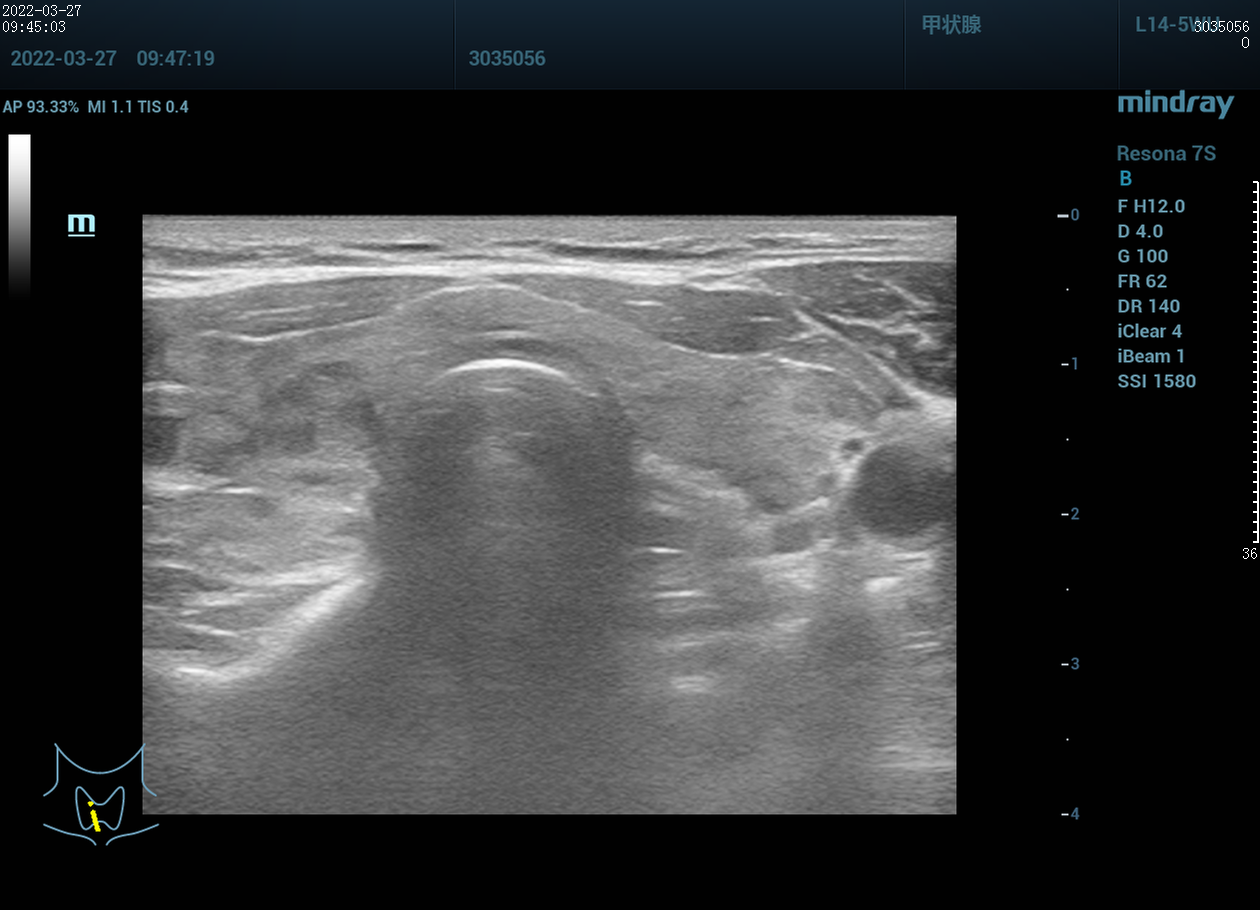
Thyroid and neck sonography.
Image 1: Grey-scale, transverse.
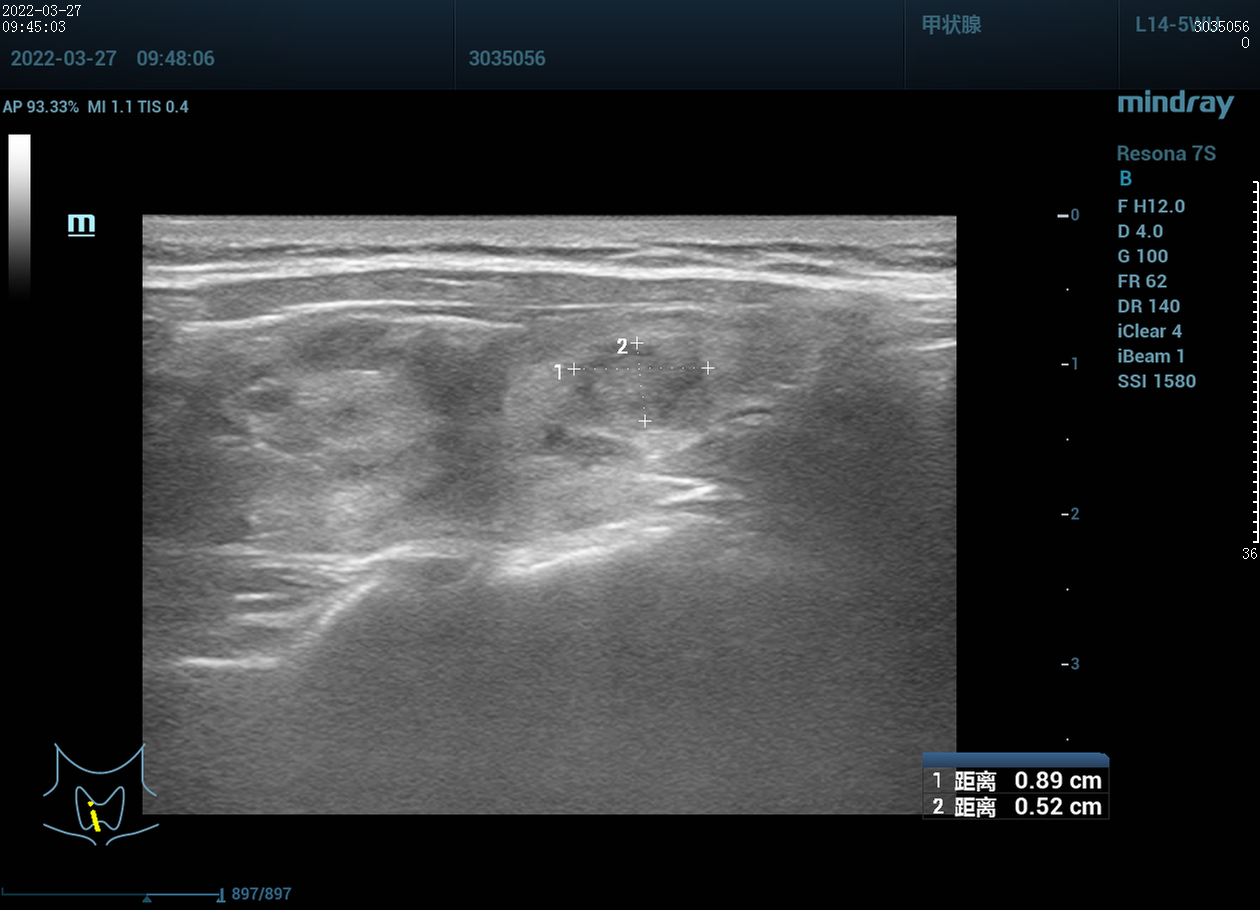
Image 2: Grey-scale, calipers placed.
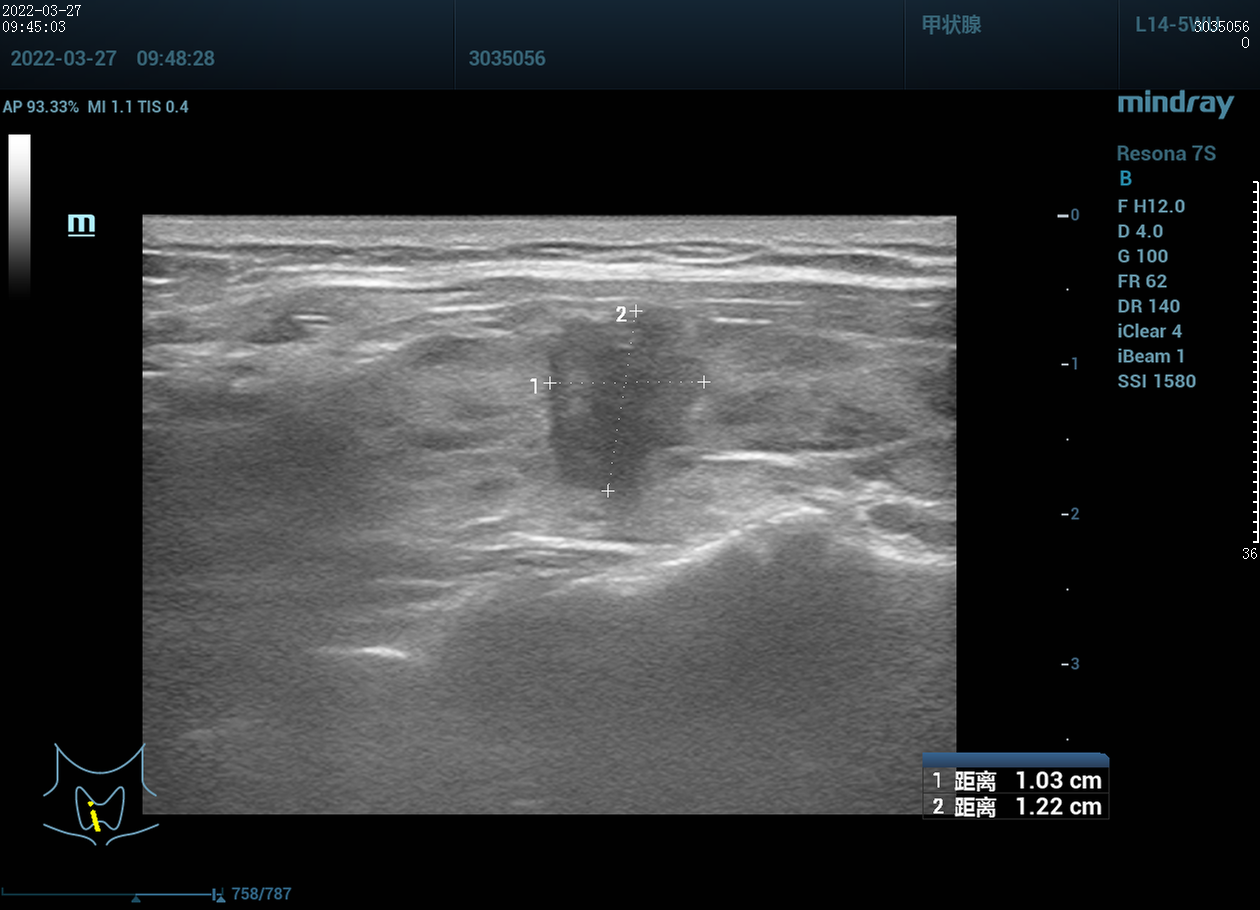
Image 3: Grey-scale, calipers placed.
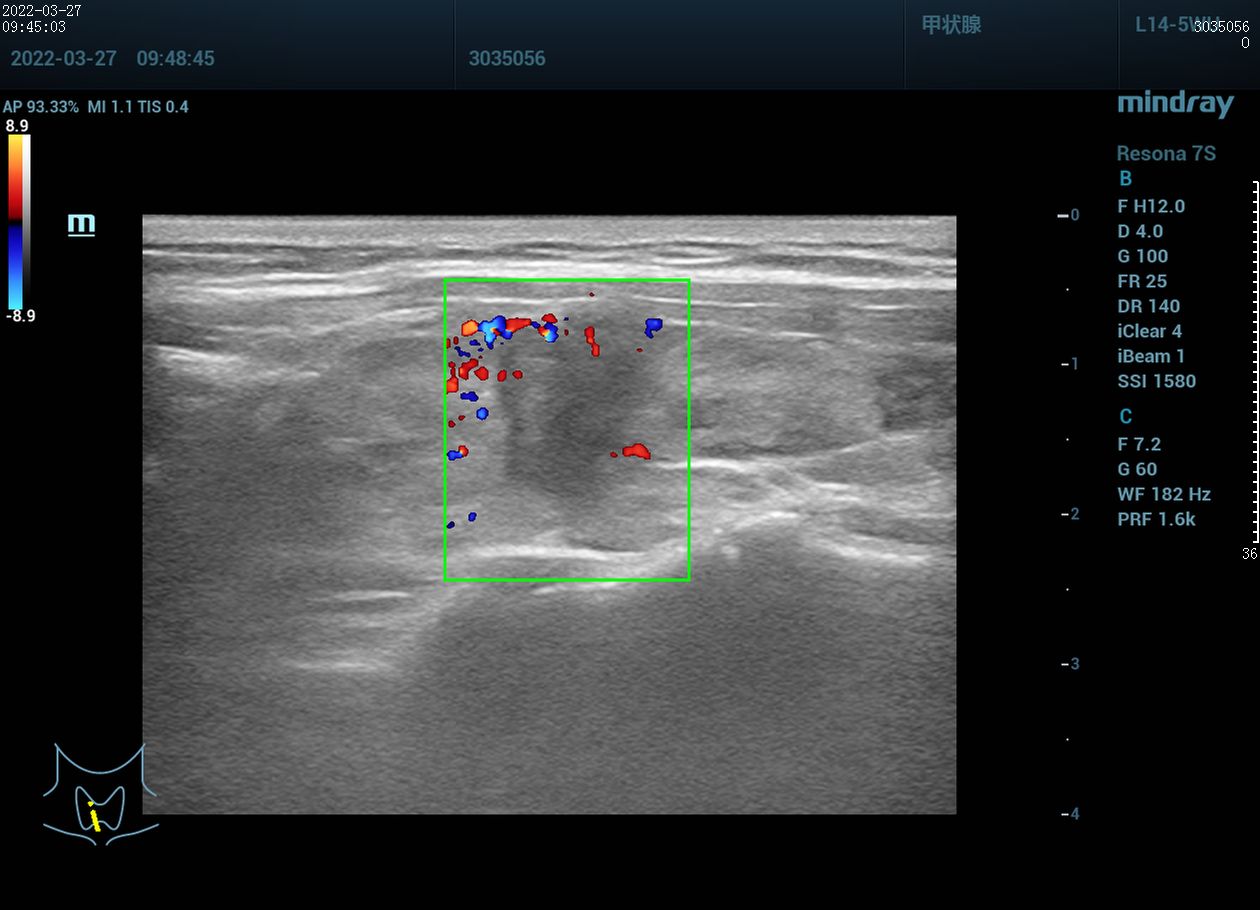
Image 4: Colour Doppler.
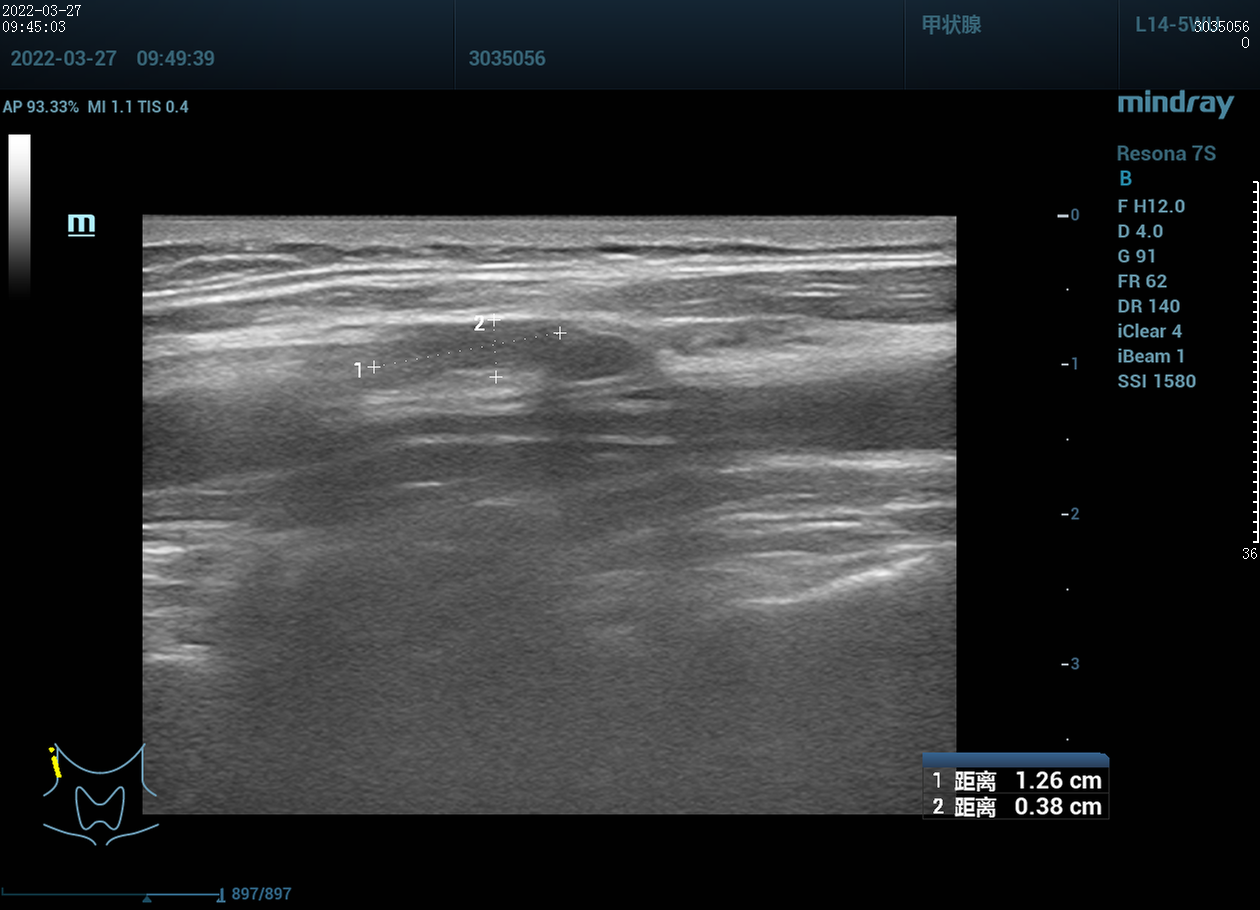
Image 5: Grey-scale, calipers placed.
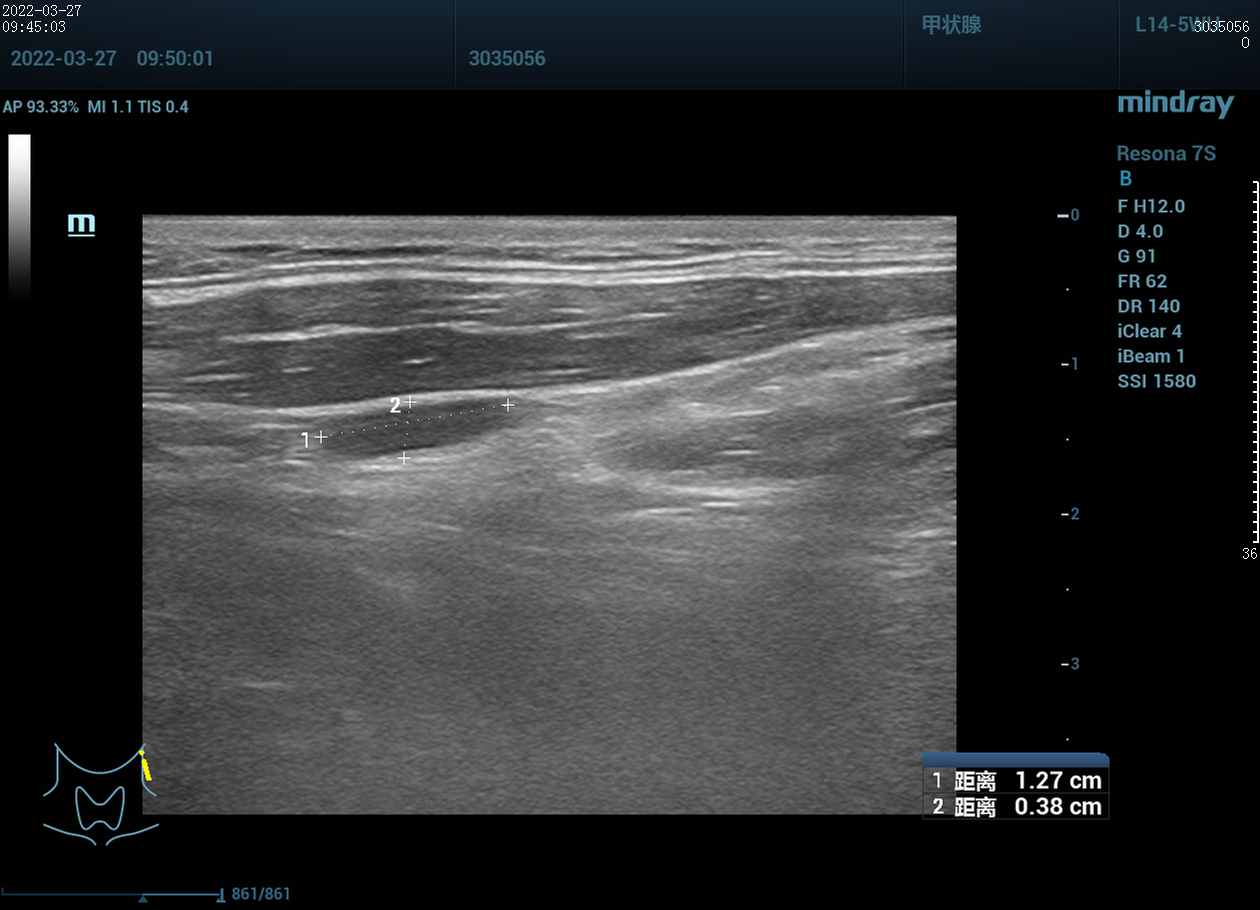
Image 6: Grey-scale, calipers placed.
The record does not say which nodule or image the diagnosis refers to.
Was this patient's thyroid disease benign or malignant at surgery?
The thyroid tissue removed at surgery was malignant on histology.